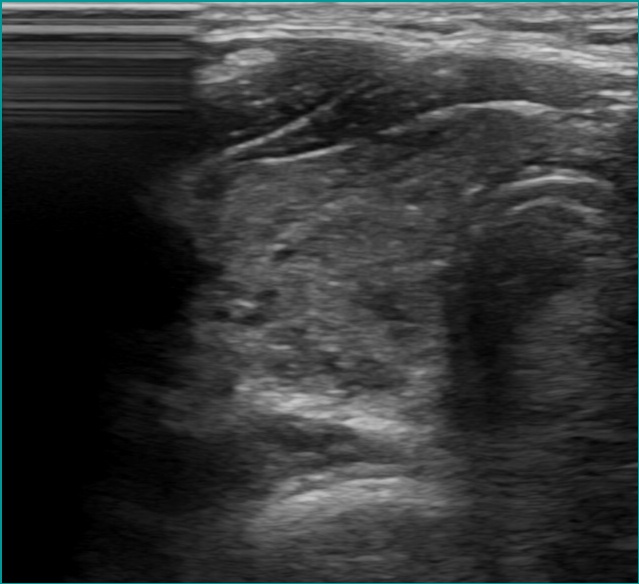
Ultrasound of the thyroid gland.
Image 1: B-mode, transverse.
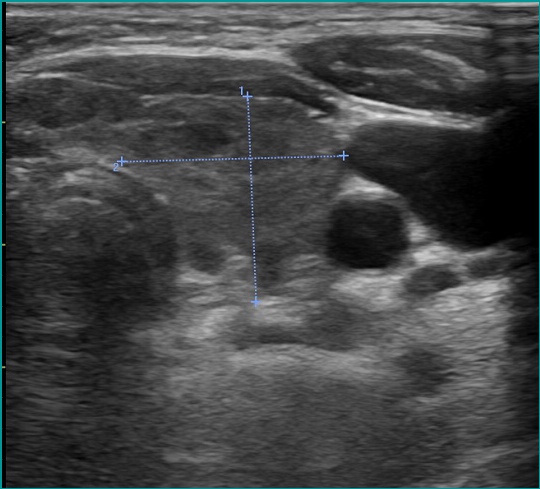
Image 2: B-mode, transverse, with calipers.
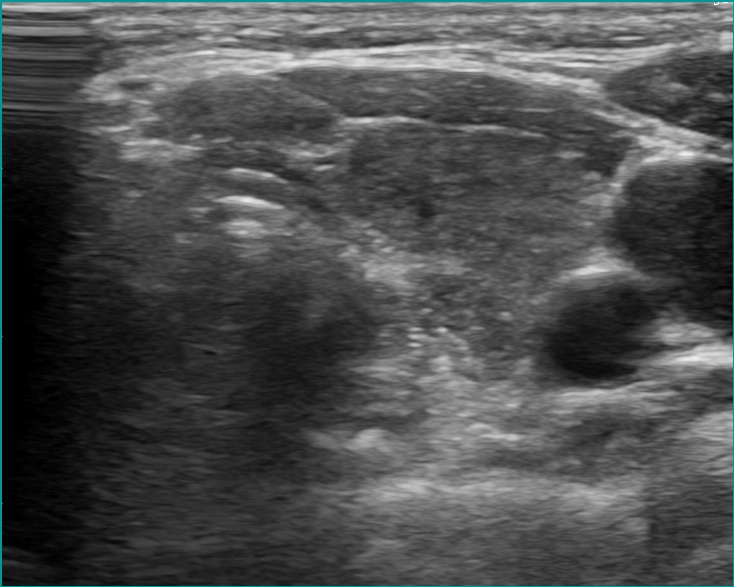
Image 3: B-mode, transverse.
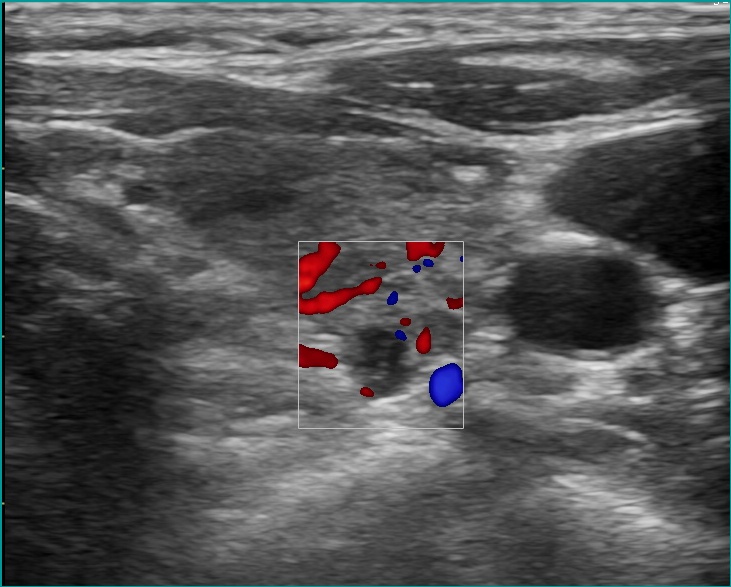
Image 4: Colour flow Doppler, transverse.
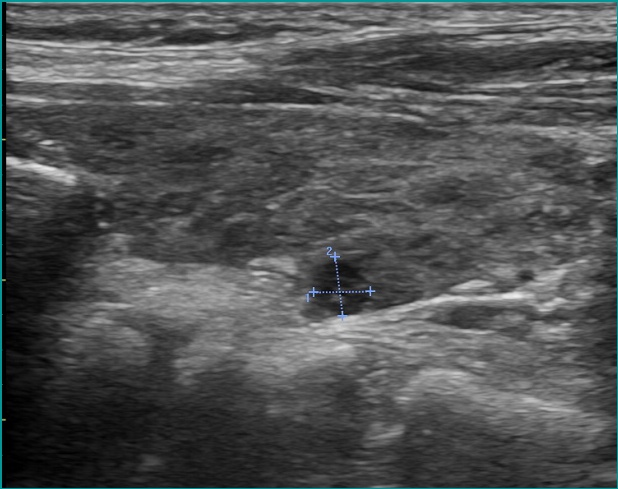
Image 5: B-mode, with calipers.
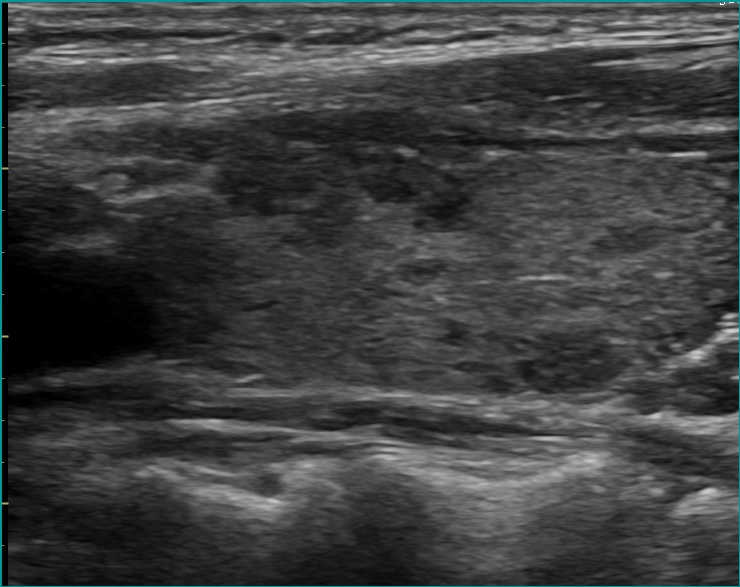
Image 6: B-mode, longitudinal.
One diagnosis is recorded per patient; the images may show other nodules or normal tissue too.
Postoperative pathology: benign.